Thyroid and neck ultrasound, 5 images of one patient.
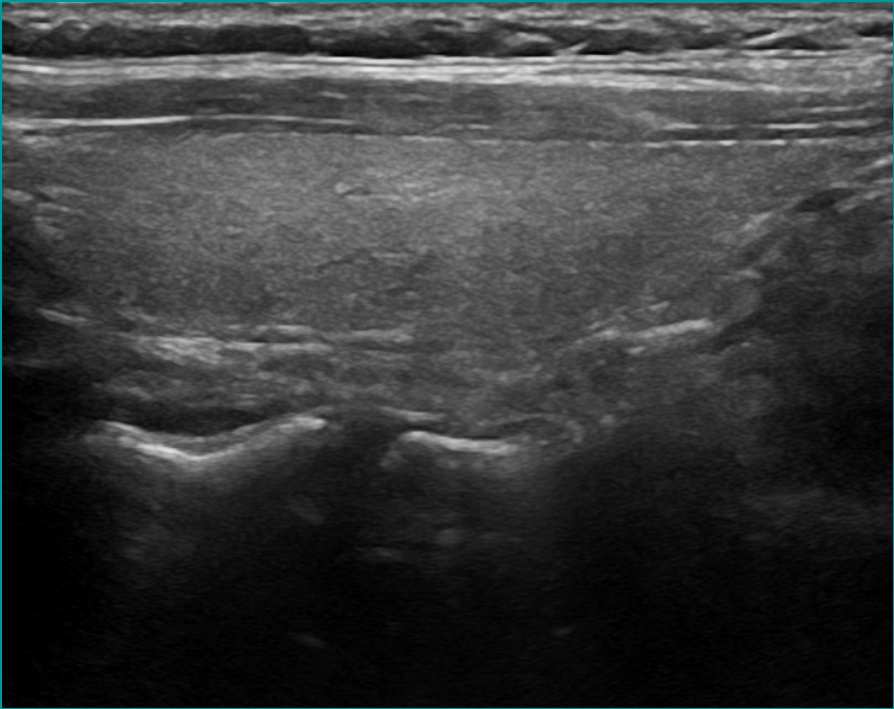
Image 1: Grey-scale, longitudinal.
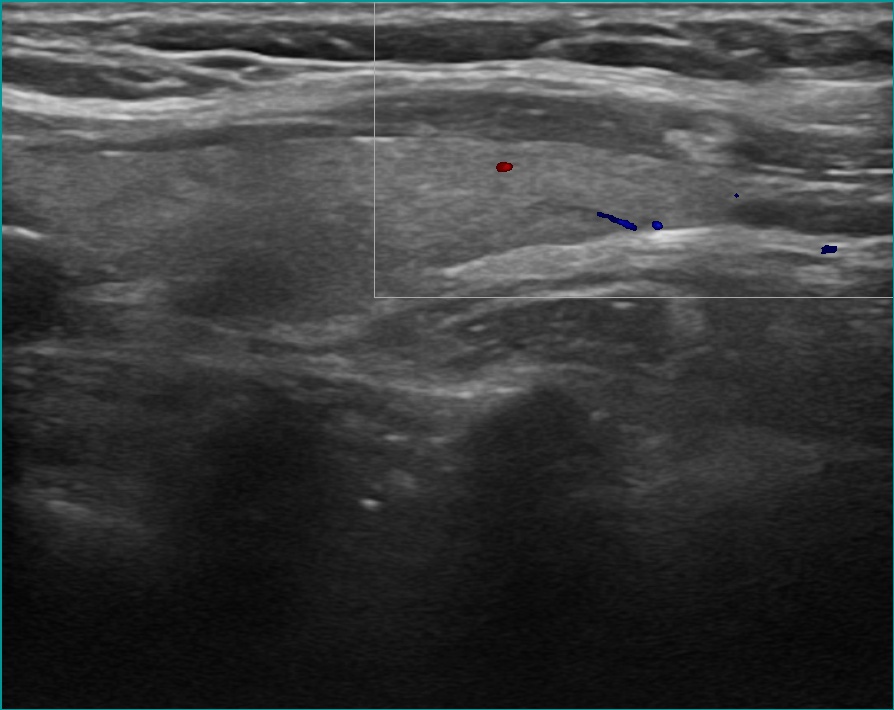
Image 2: Doppler, longitudinal.
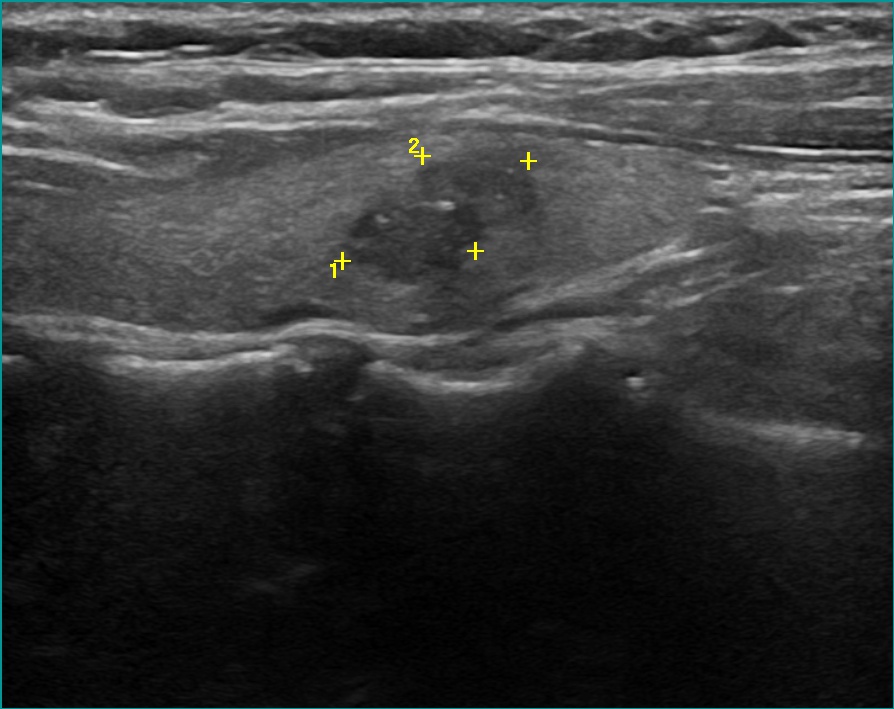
Image 3: Grey-scale, longitudinal, calipers placed.
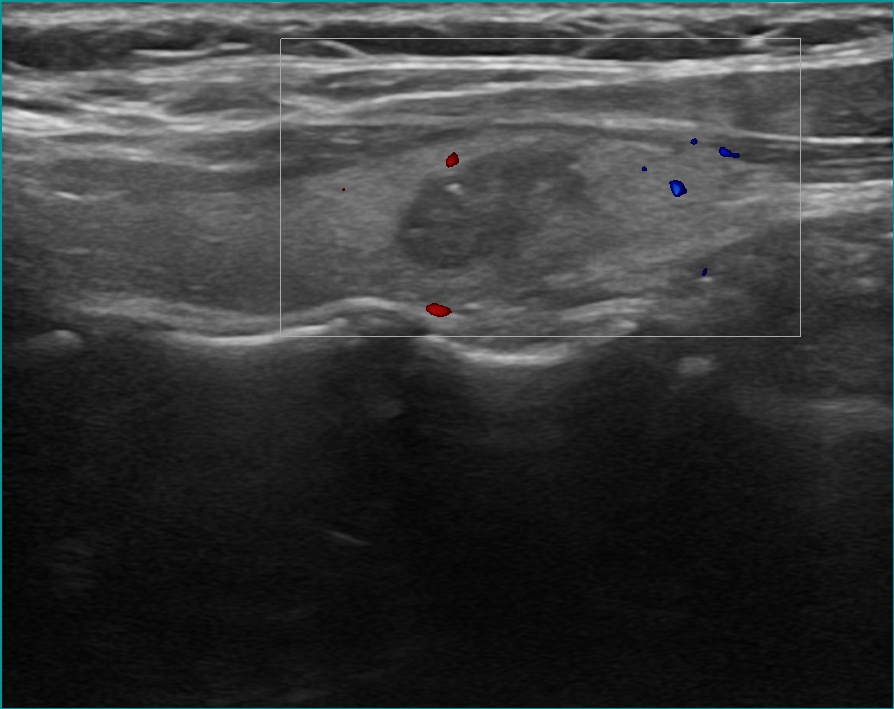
Image 4: Doppler.
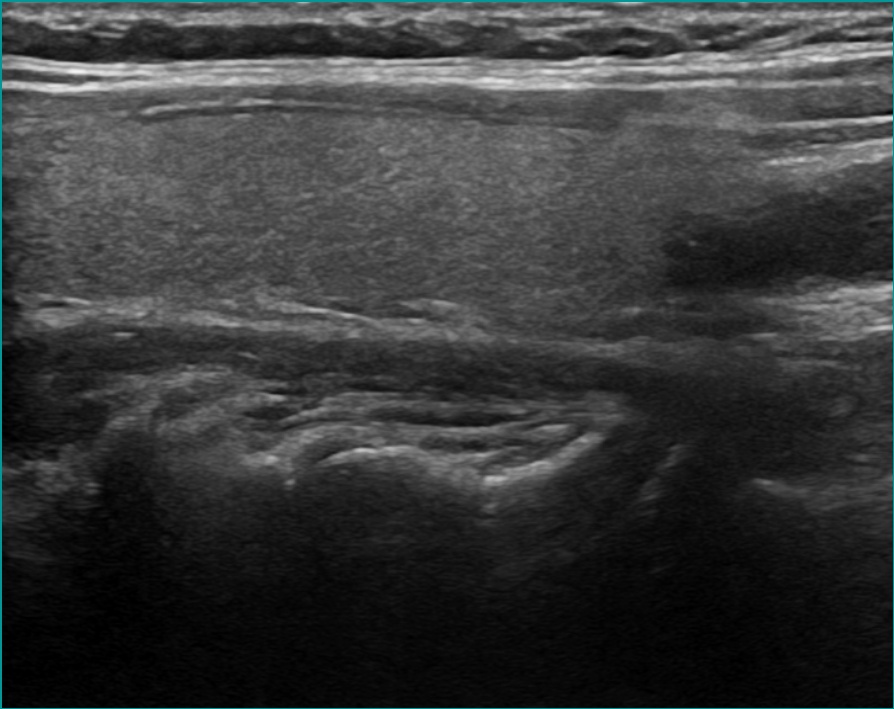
Image 5: Grey-scale, longitudinal.
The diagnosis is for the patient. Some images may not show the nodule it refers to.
Pathology after thyroid surgery: malignant.